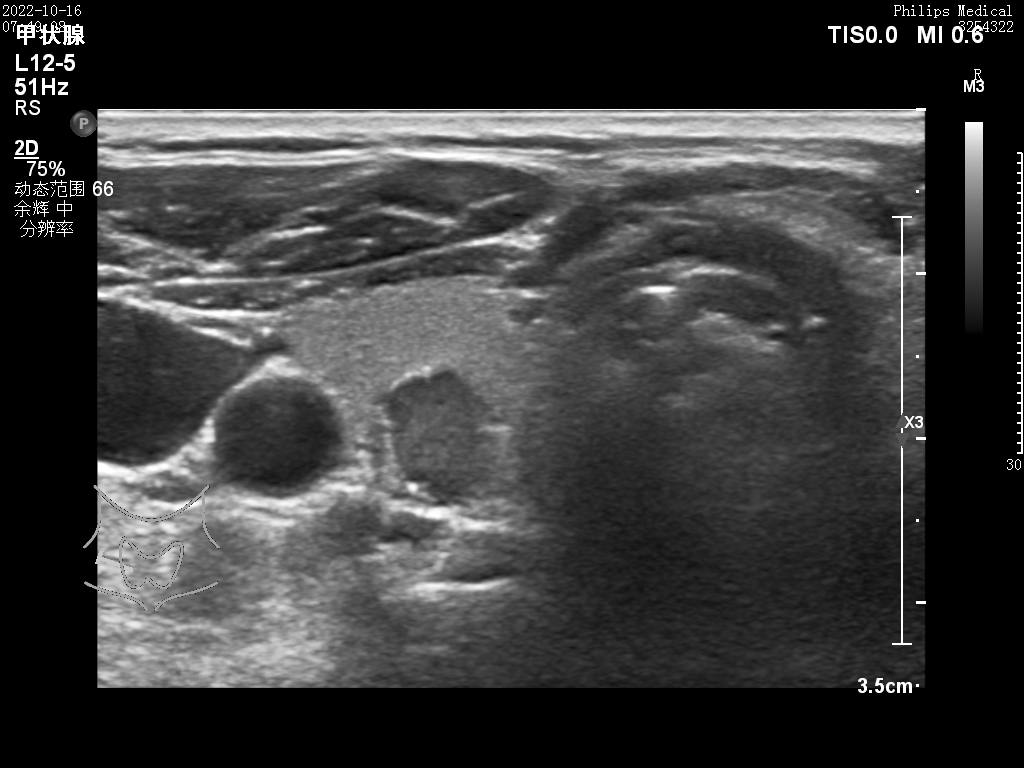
Ultrasound of the thyroid gland.
Image 1: Grey-scale, transverse.
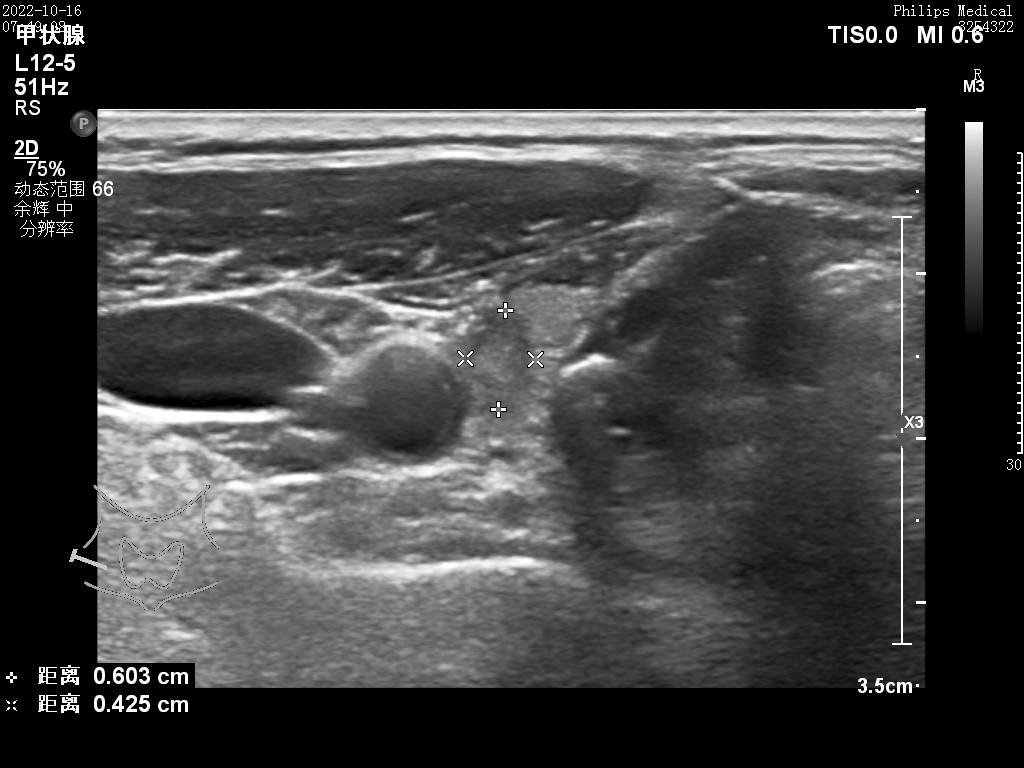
Image 2: Grey-scale, transverse, with calipers.
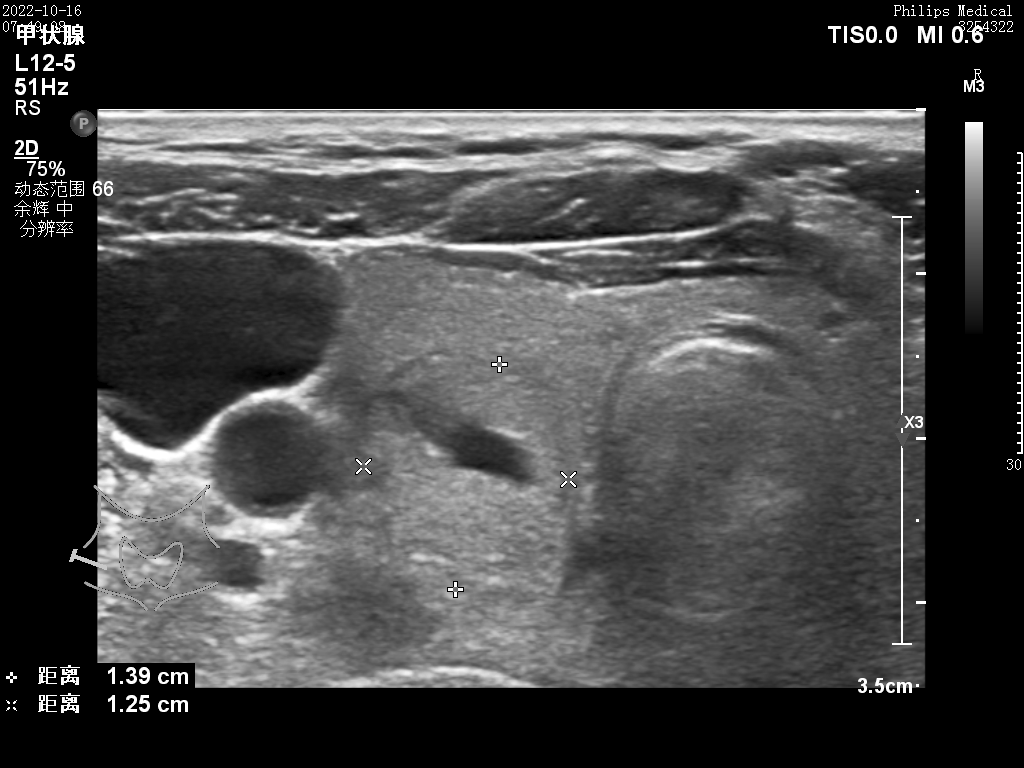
Image 3: Grey-scale, transverse, with calipers.
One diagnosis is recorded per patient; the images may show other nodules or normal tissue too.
Surgical histology: malignant.